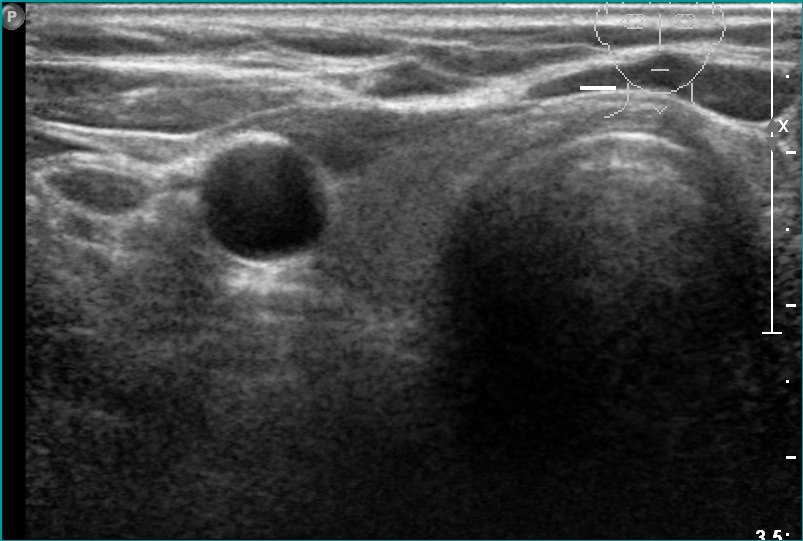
Neck ultrasound for thyroid disease.
Image 1: Grey-scale, transverse.
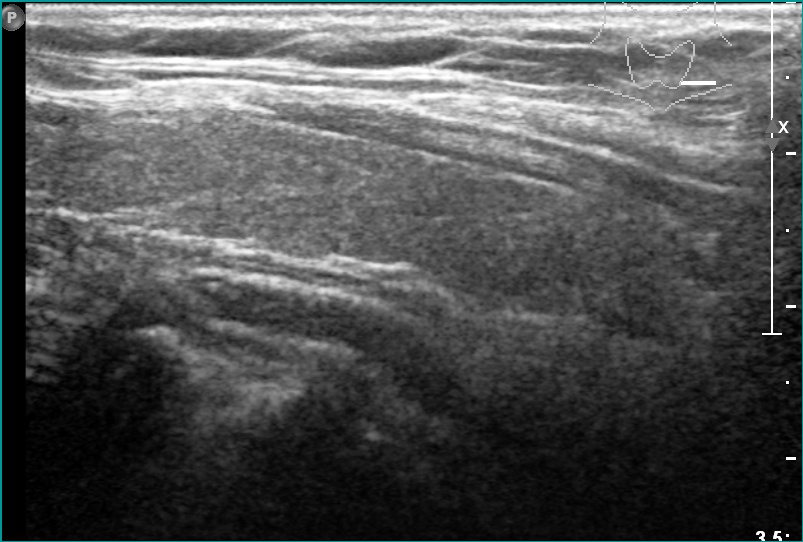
Image 2: Grey-scale.
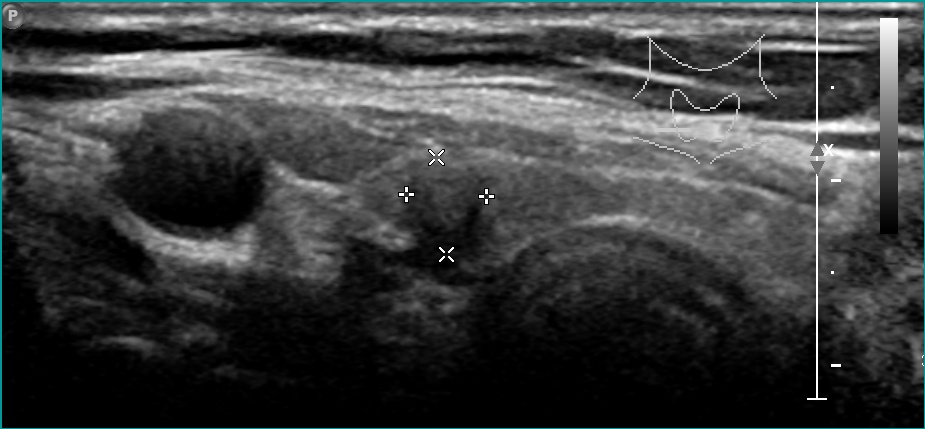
Image 3: Grey-scale, transverse, with calipers.
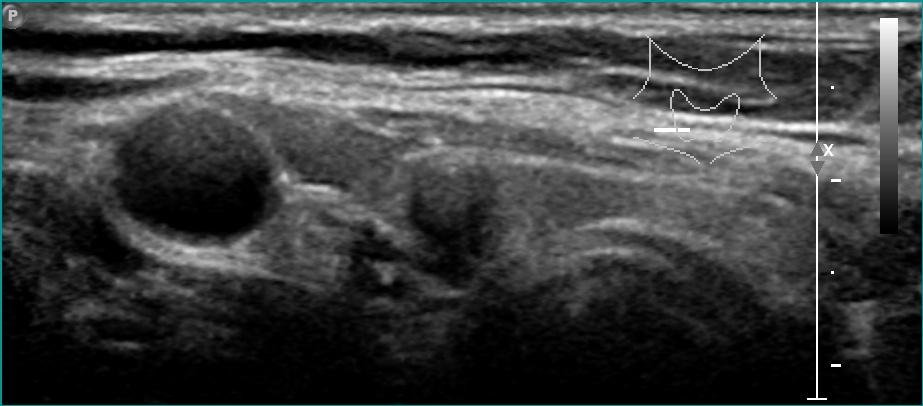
Image 4: Grey-scale, transverse.
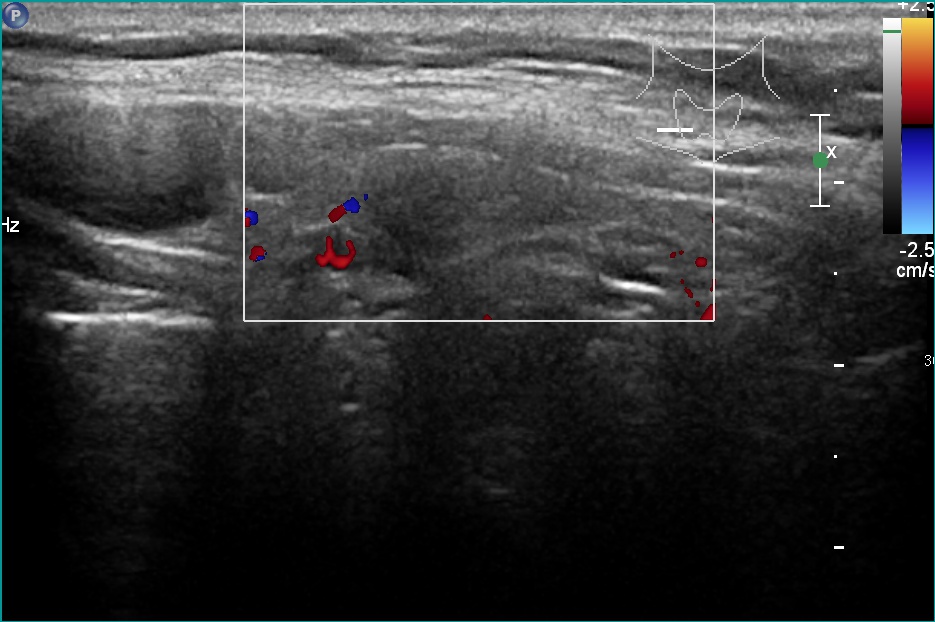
Image 5: Colour flow Doppler.
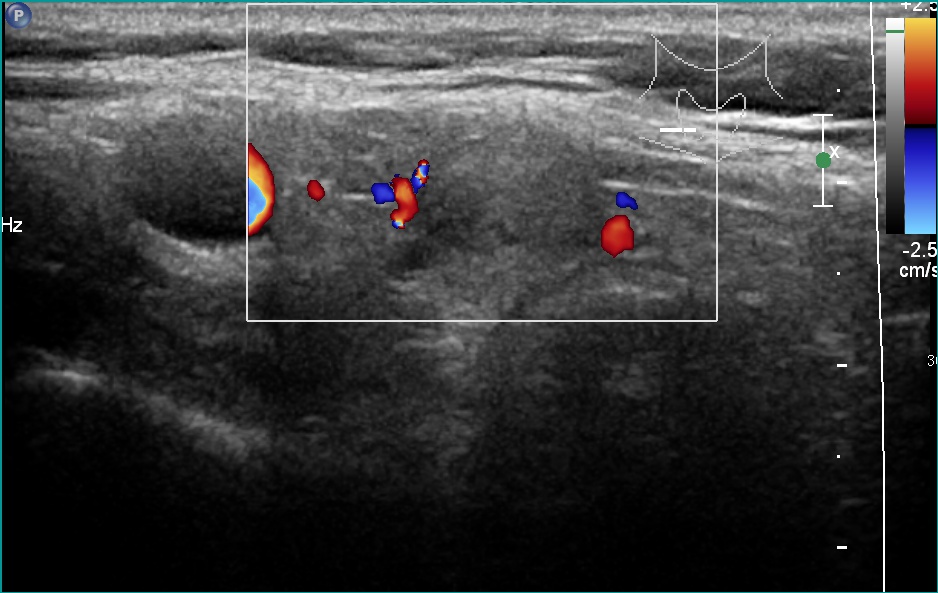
Image 6: Colour flow Doppler, transverse.
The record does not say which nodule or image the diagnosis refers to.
The thyroid tissue removed at surgery was malignant on histology.